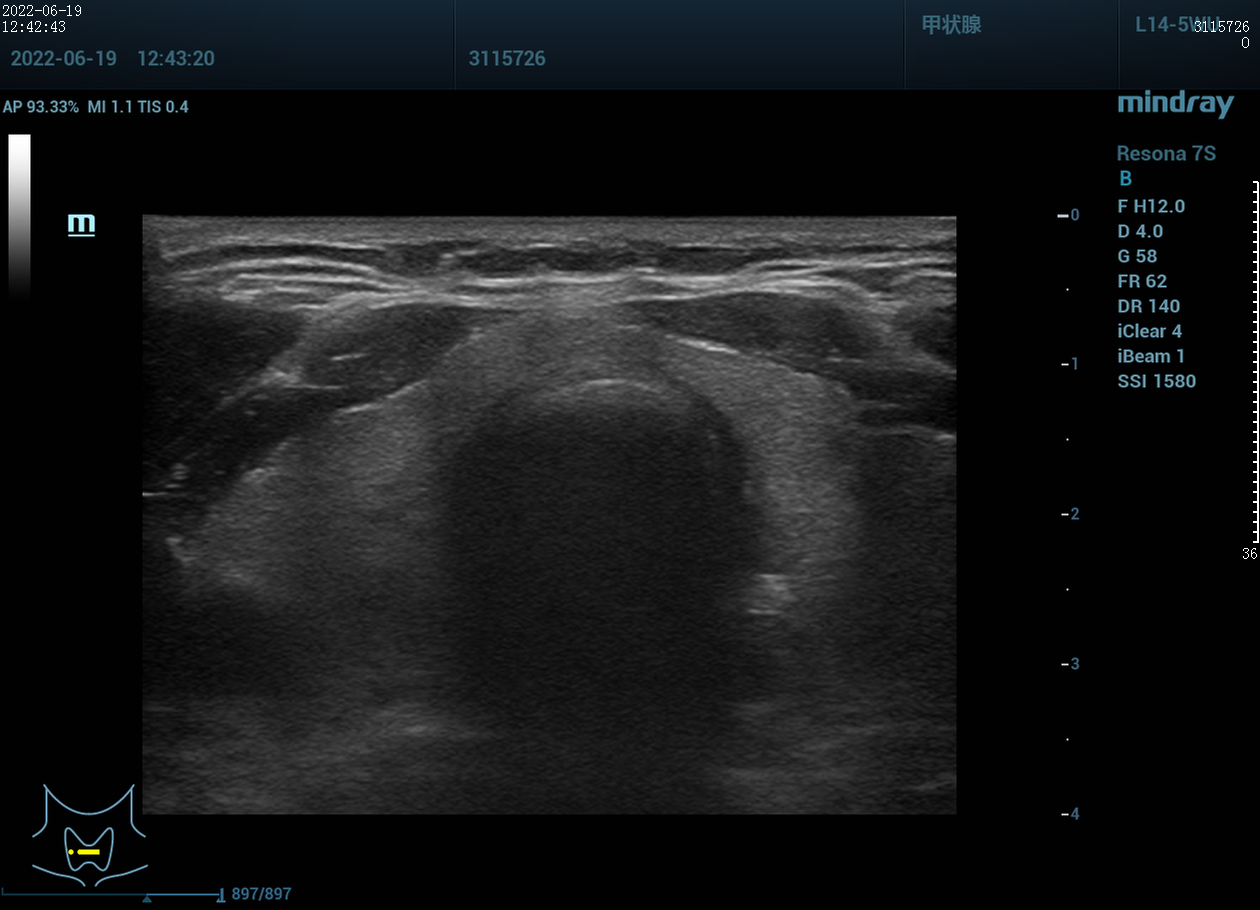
Thyroid ultrasound examination, with neck views.
Image 1: Grey-scale, transverse.
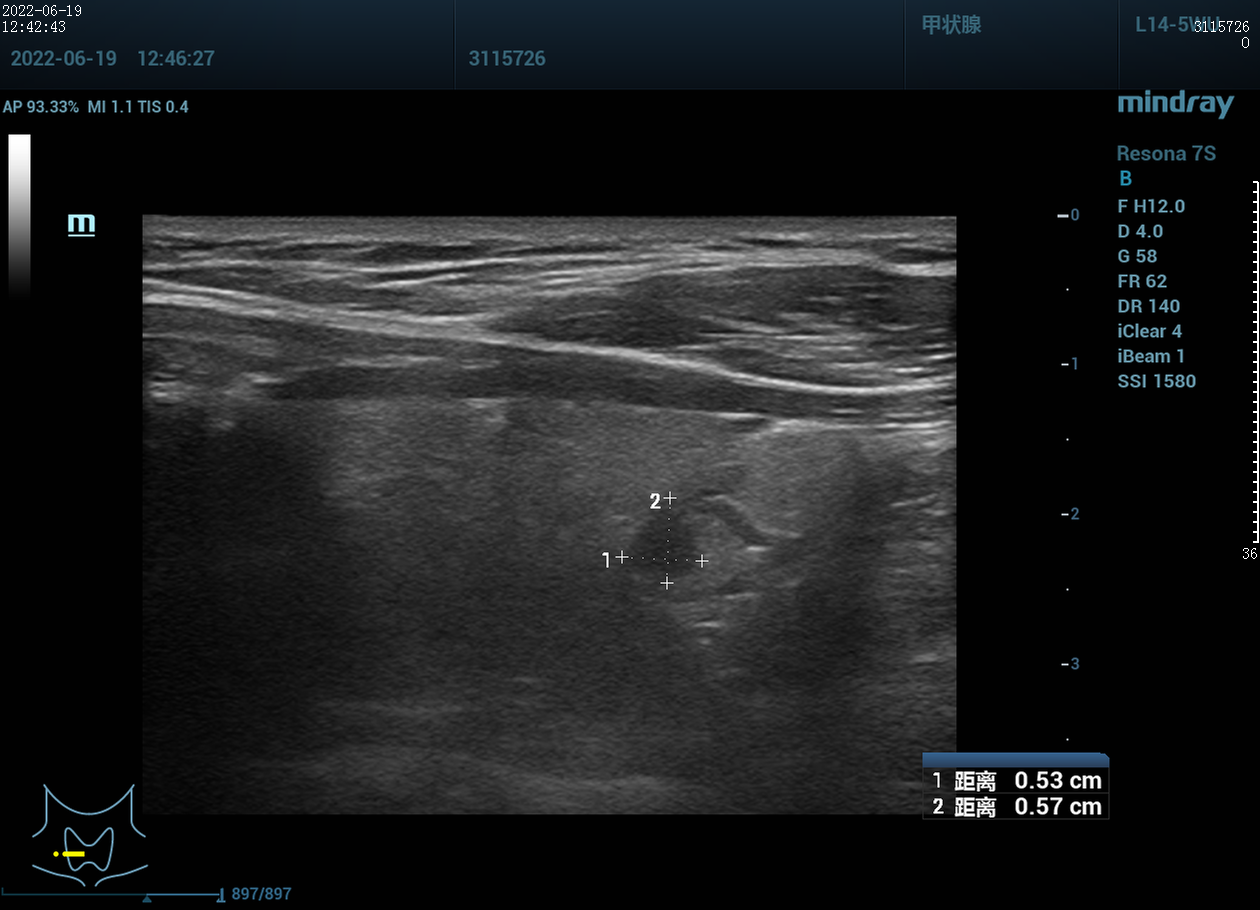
Image 2: Grey-scale, calipers placed.
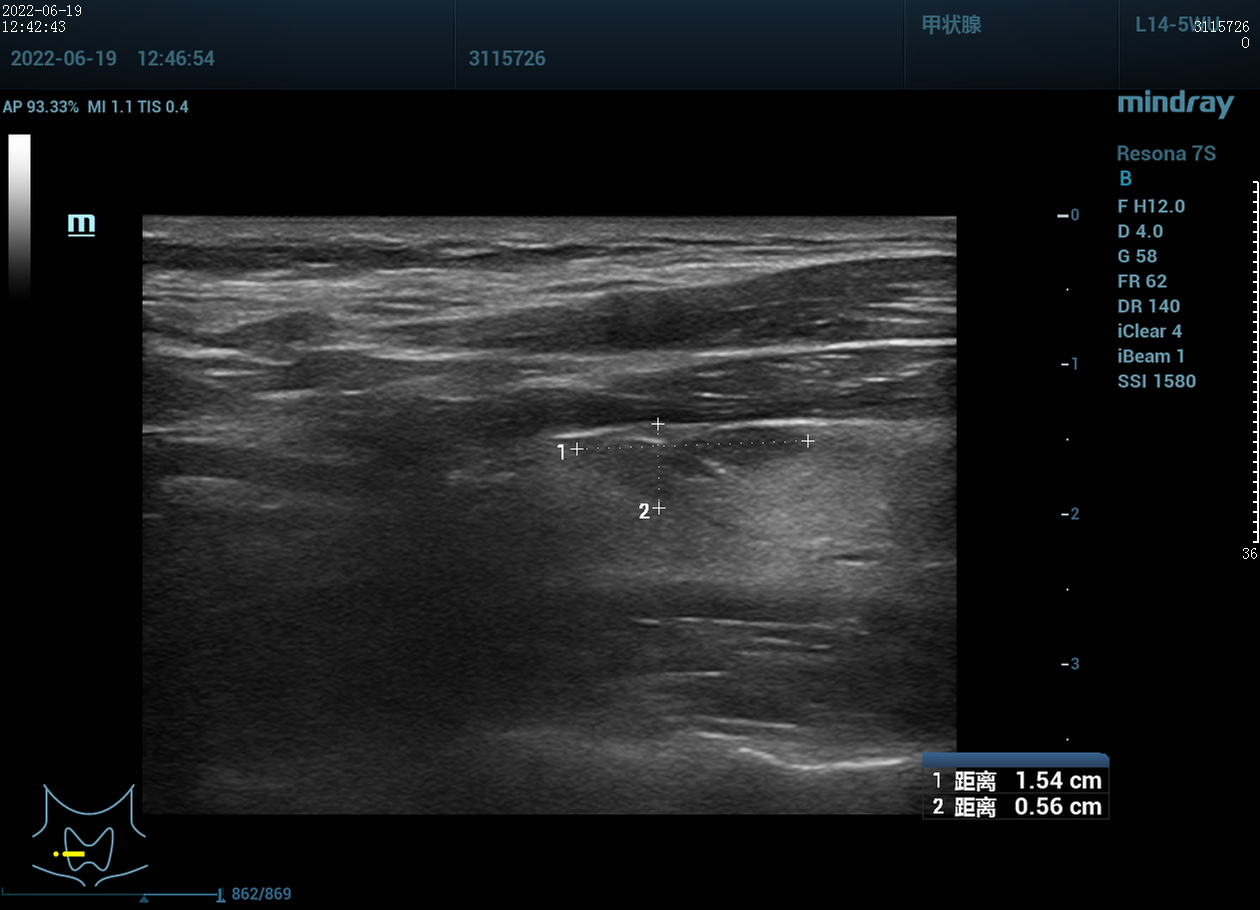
Image 3: Grey-scale, calipers placed.
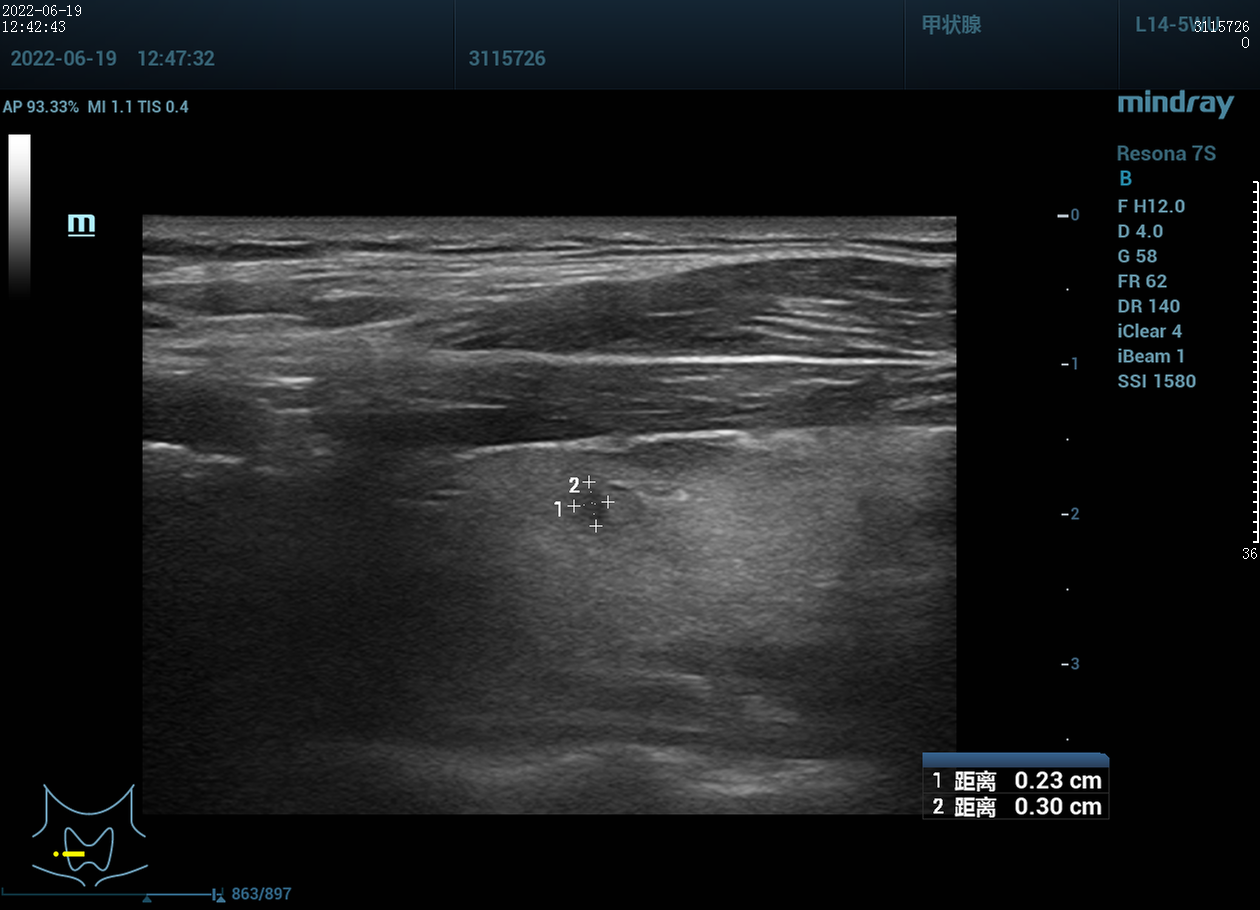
Image 4: Grey-scale, calipers placed.
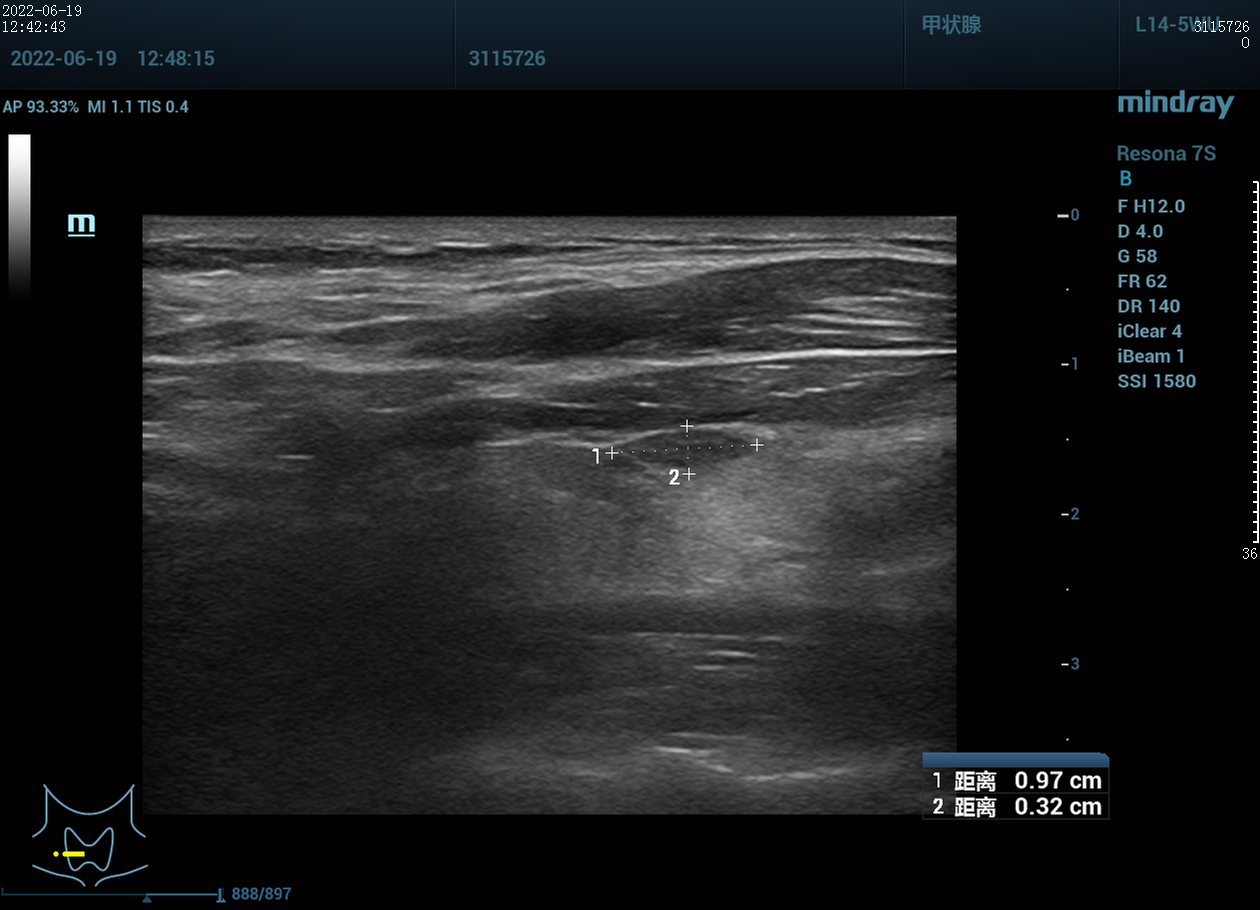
Image 5: Grey-scale, calipers placed.
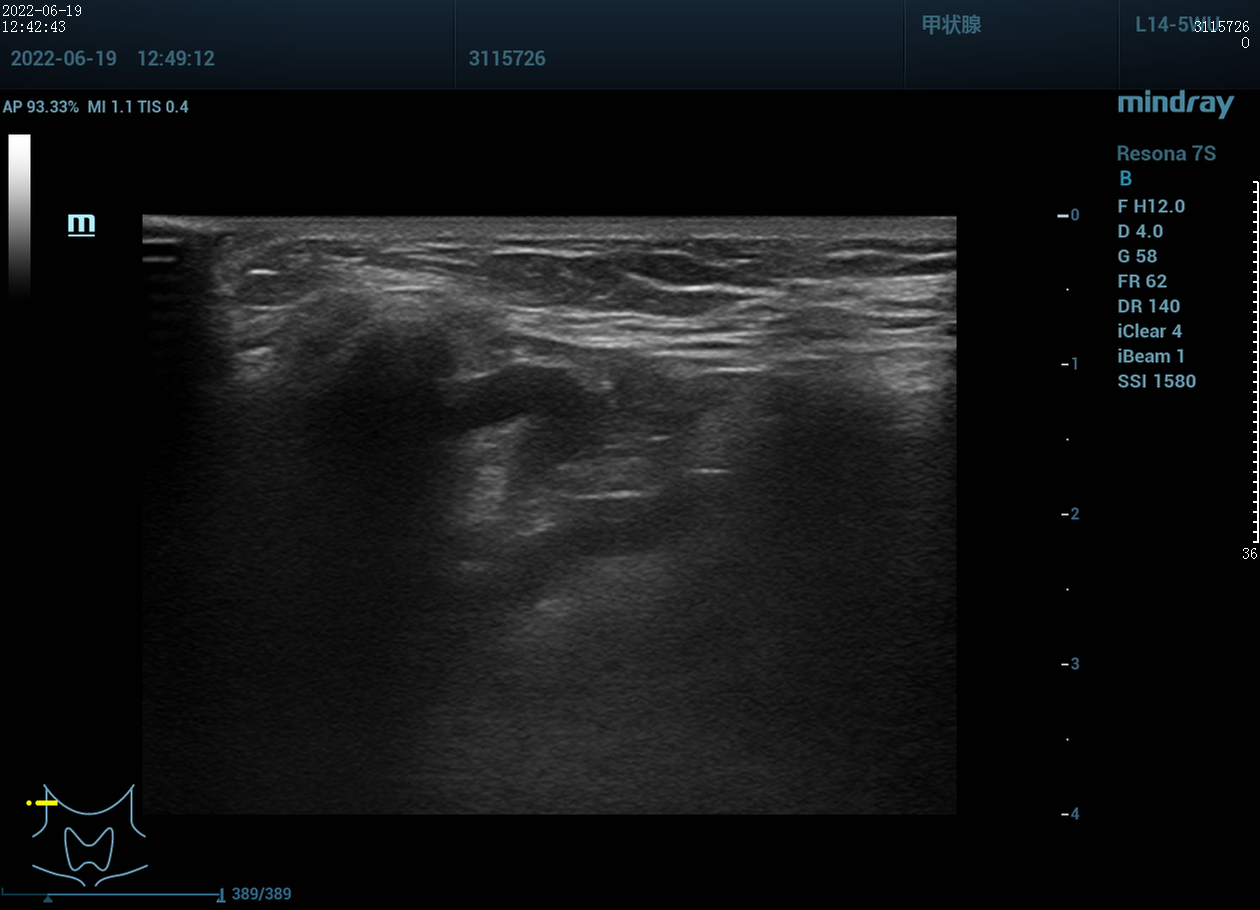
Image 6: Grey-scale.
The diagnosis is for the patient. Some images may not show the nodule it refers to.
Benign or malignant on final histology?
Malignant.